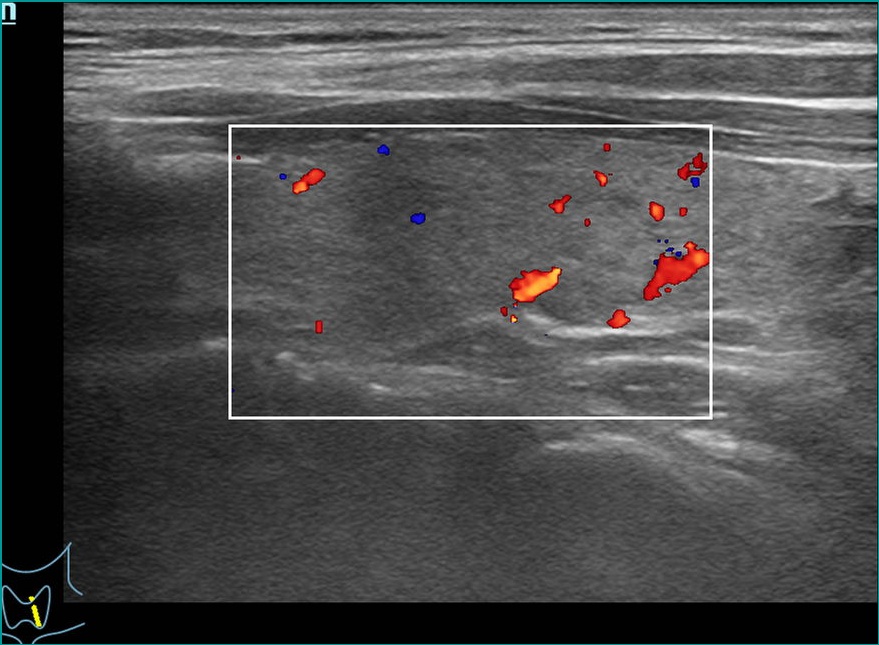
Neck ultrasound for thyroid disease.
Image 1: Colour flow Doppler, longitudinal.
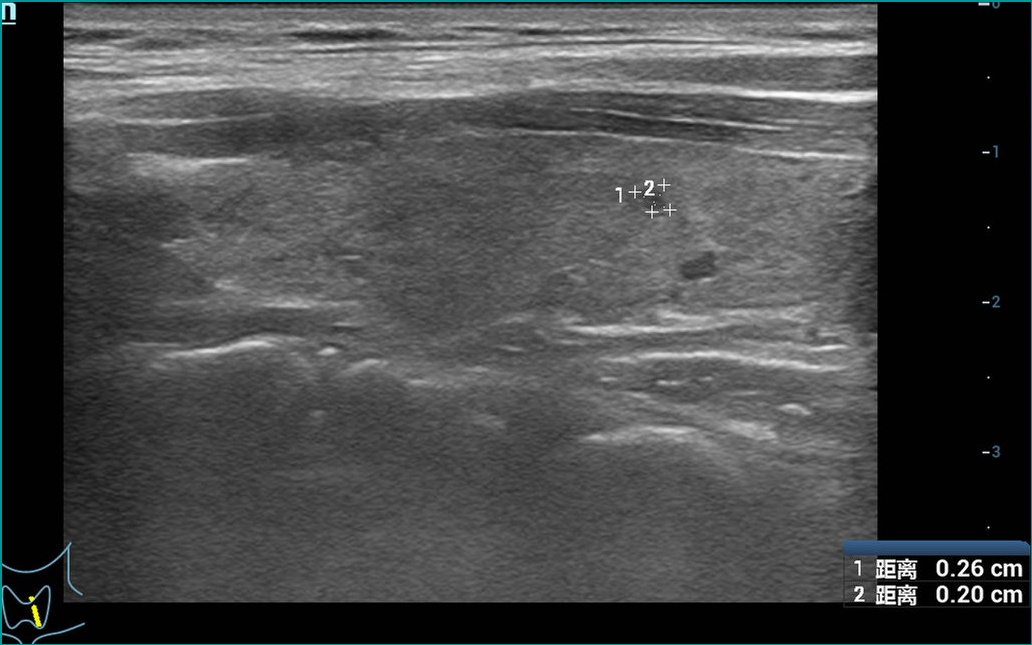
Image 2: B-mode, longitudinal, calipers placed.
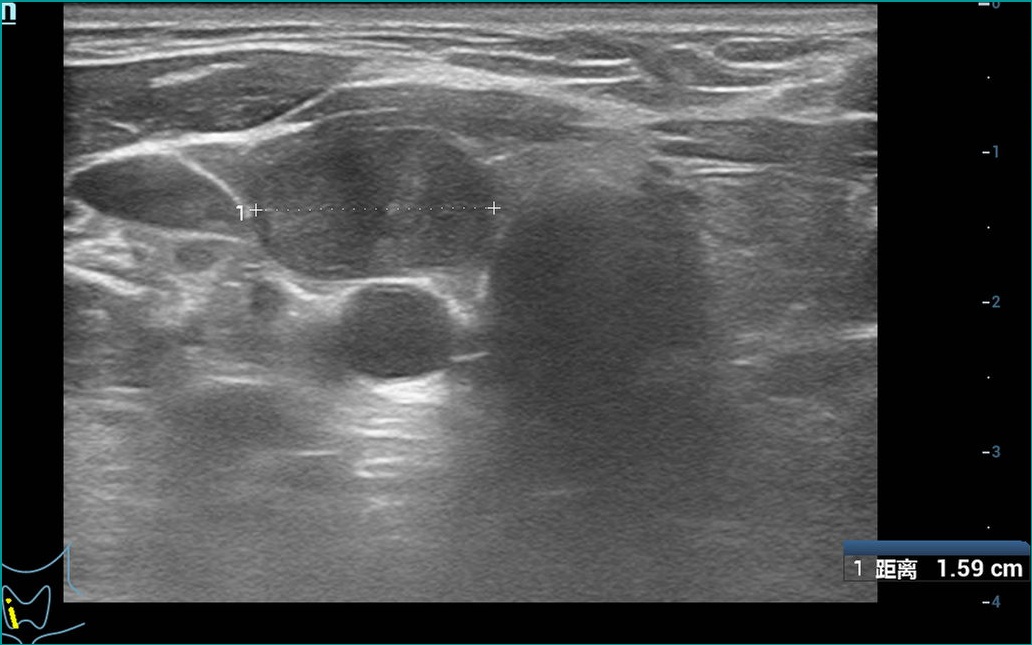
Image 3: B-mode, calipers placed.
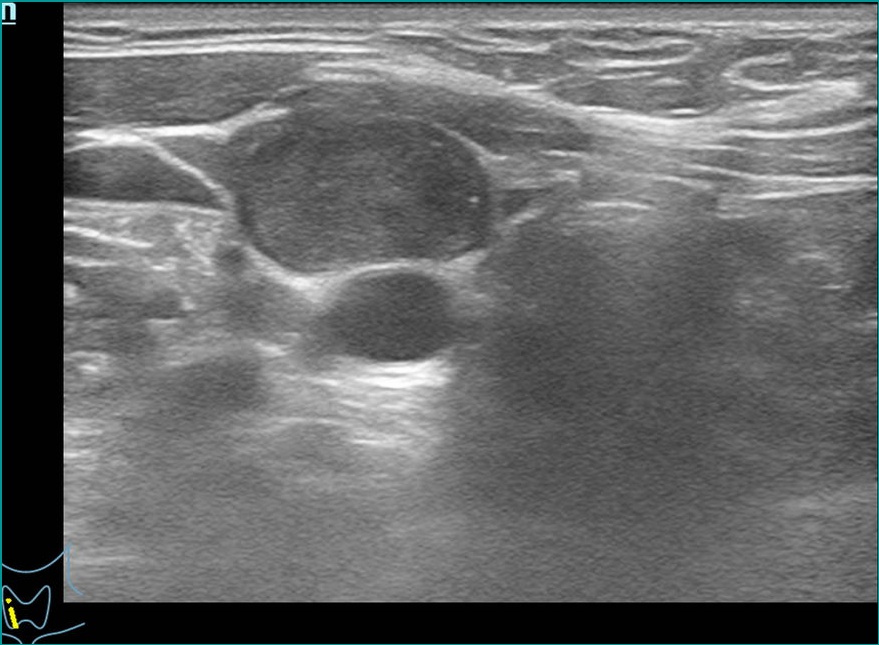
Image 4: B-mode.
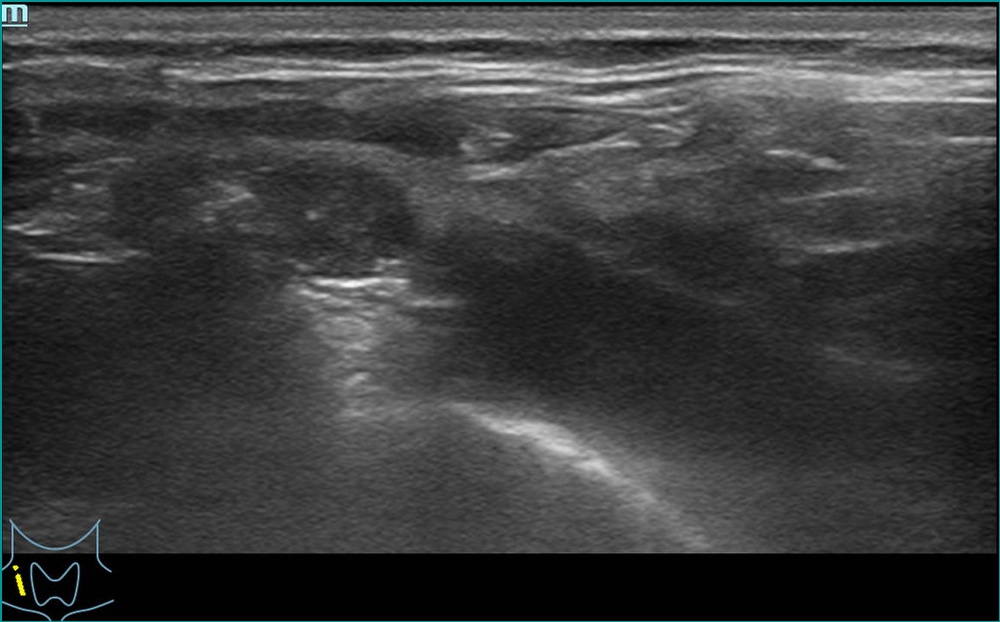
Image 5: B-mode.
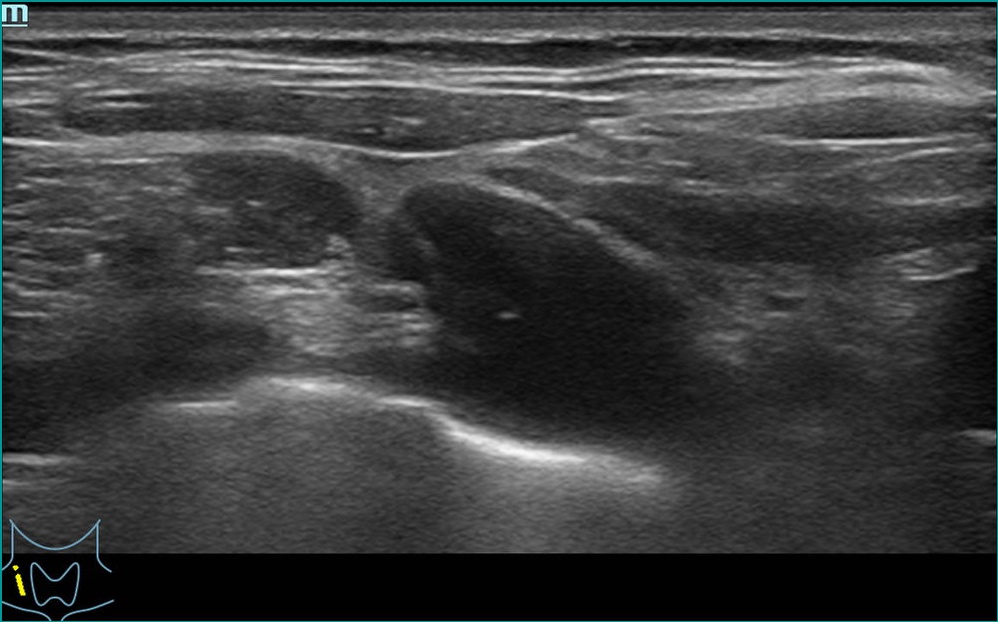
Image 6: B-mode.
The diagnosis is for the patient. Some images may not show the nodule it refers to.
Postoperative pathology: malignant.